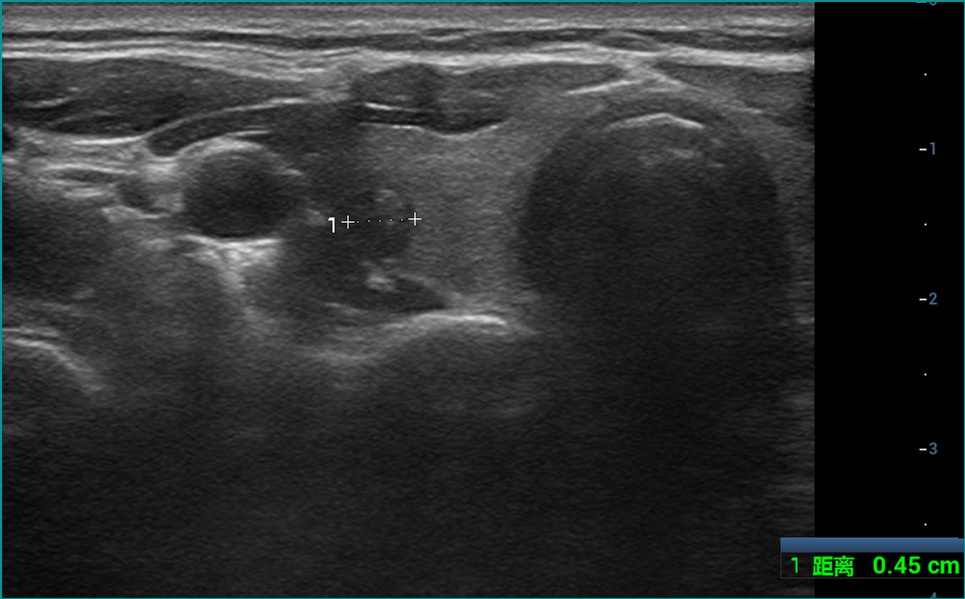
Thyroid and neck sonography.
Image 1: Grey-scale, transverse, calipers placed.
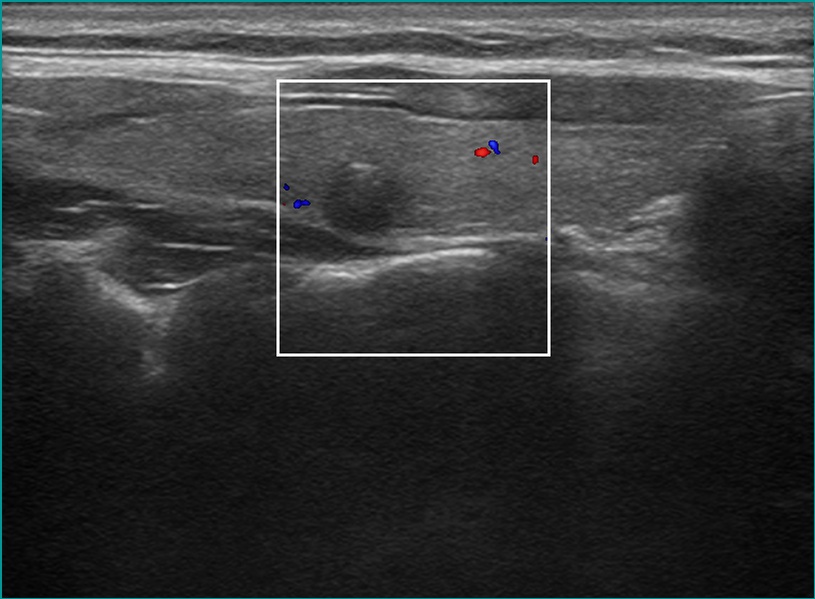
Image 2: Doppler mode, longitudinal.
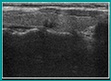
Image 3: Grey-scale.
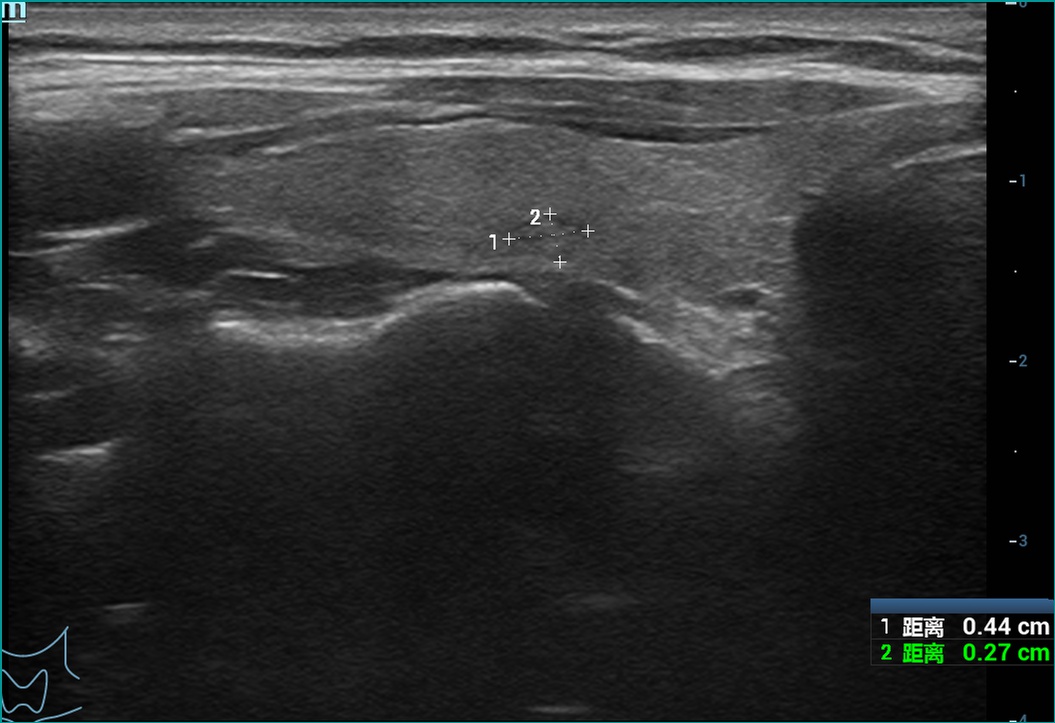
Image 4: Grey-scale, calipers placed.
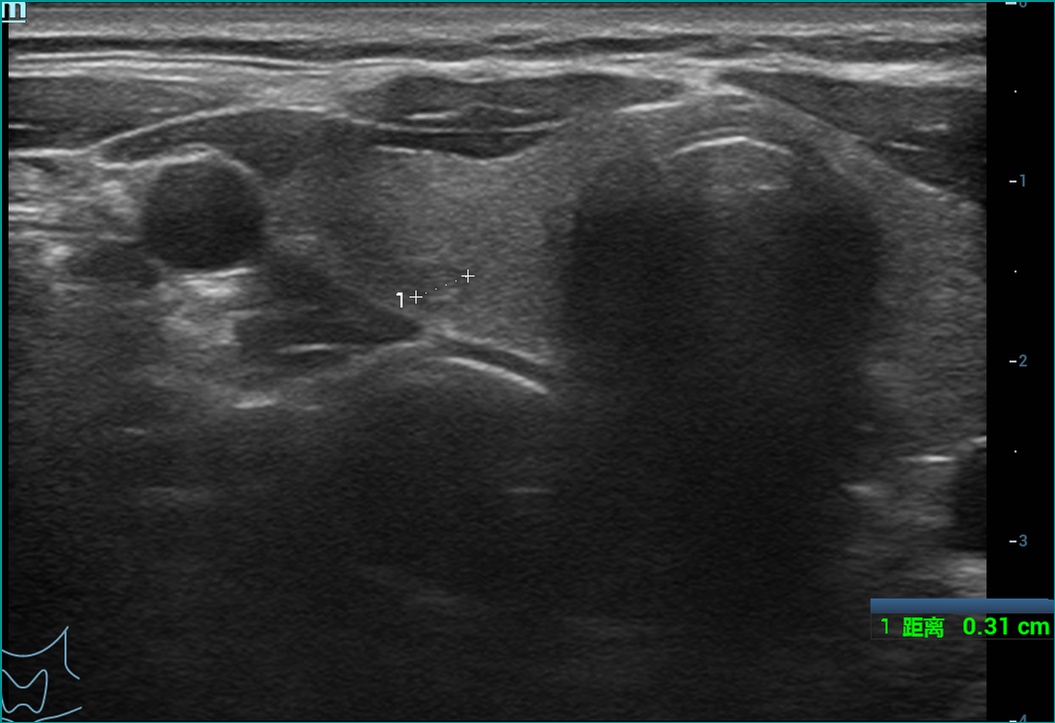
Image 5: Grey-scale, transverse, calipers placed.
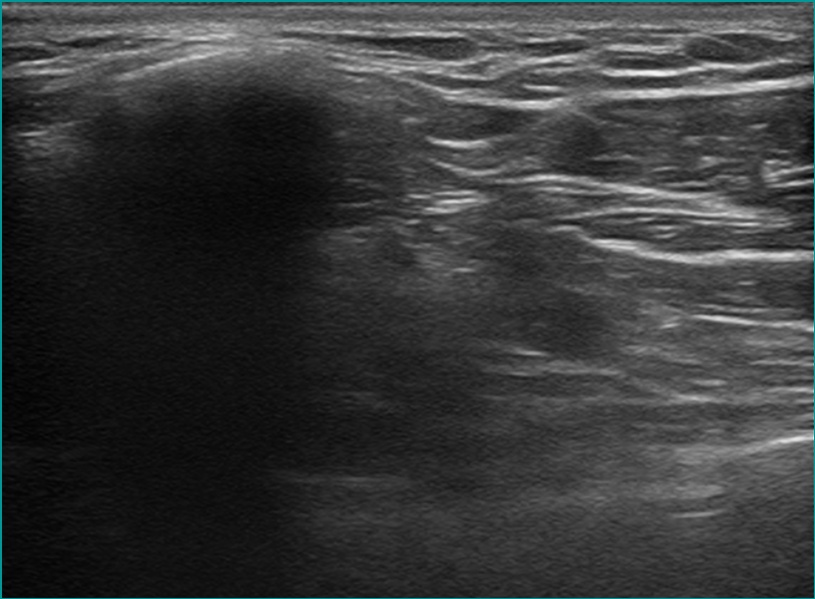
Image 6: Grey-scale.
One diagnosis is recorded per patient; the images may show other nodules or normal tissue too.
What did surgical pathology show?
Malignant.